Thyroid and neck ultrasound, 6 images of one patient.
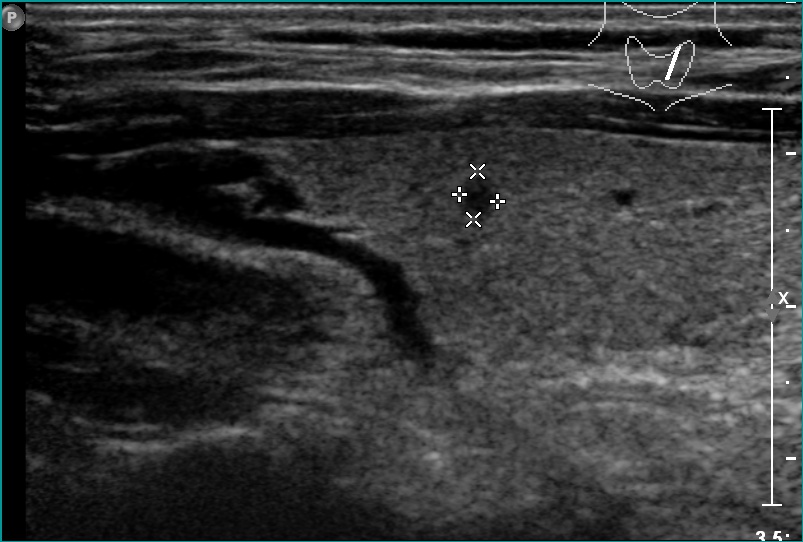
Image 1: B-mode, calipers placed.
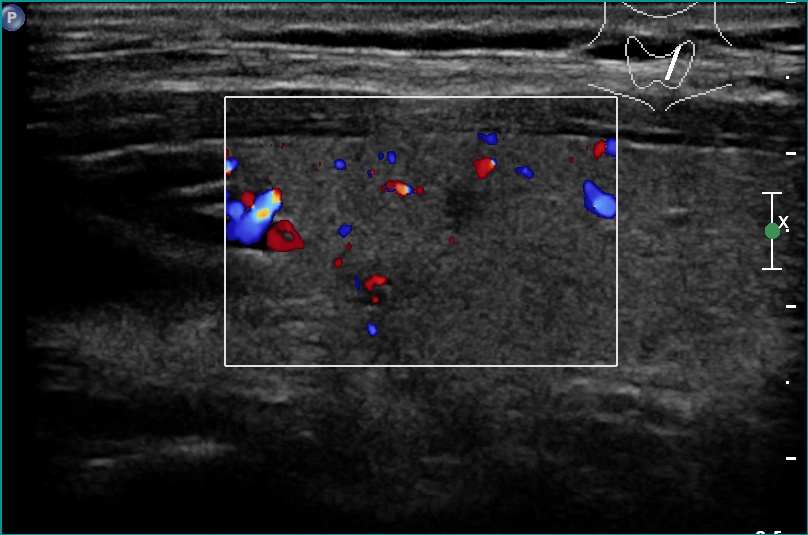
Image 2: Colour flow Doppler, longitudinal.
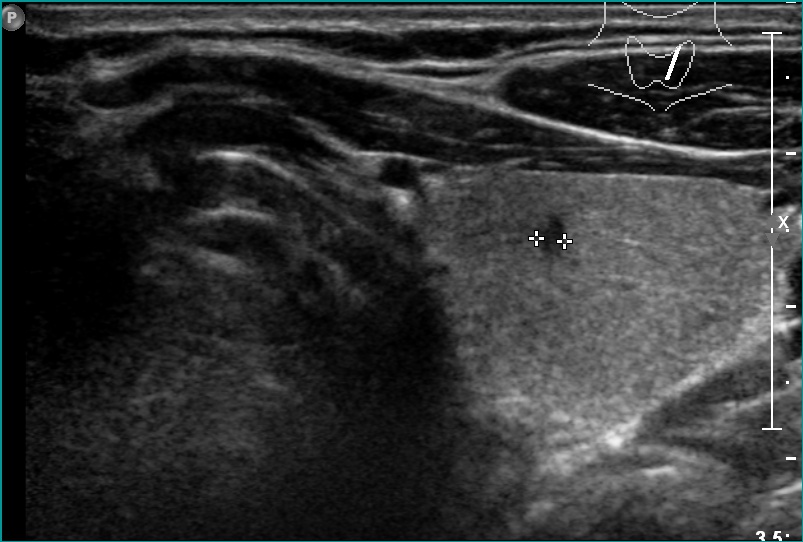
Image 3: B-mode, calipers placed.
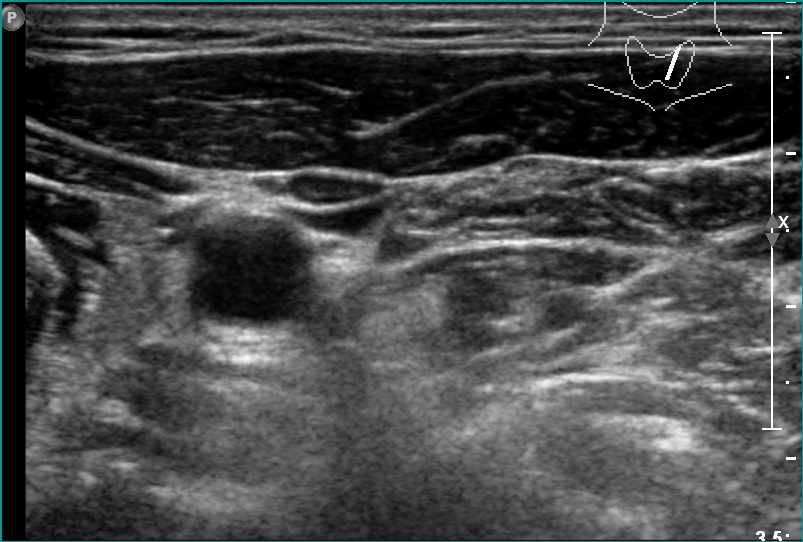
Image 4: B-mode.
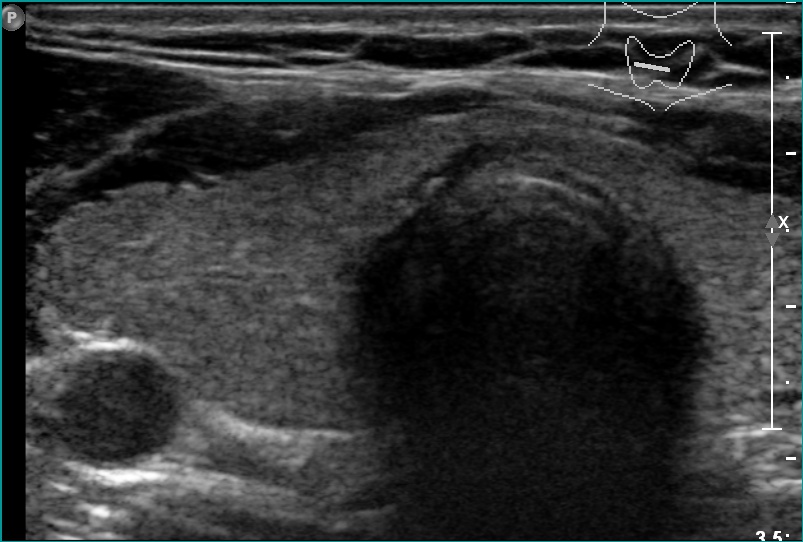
Image 5: B-mode, transverse.
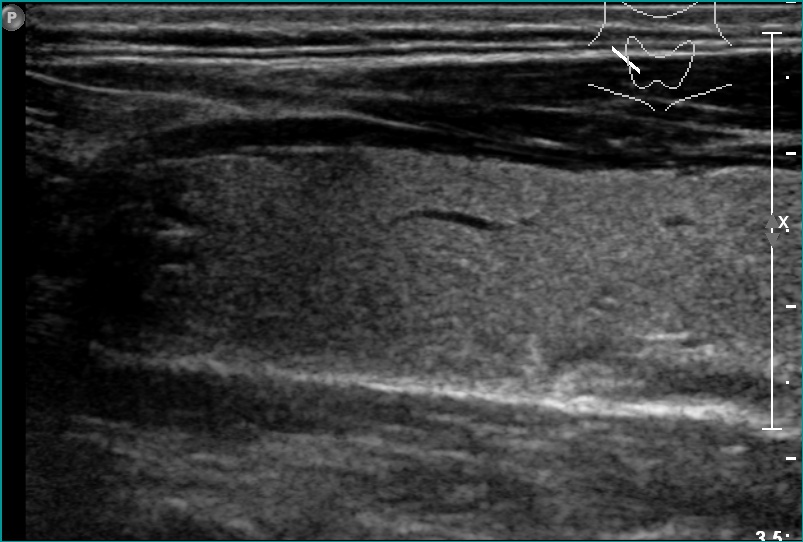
Image 6: B-mode.
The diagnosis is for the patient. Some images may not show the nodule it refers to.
Histology (surgical specimen): malignant.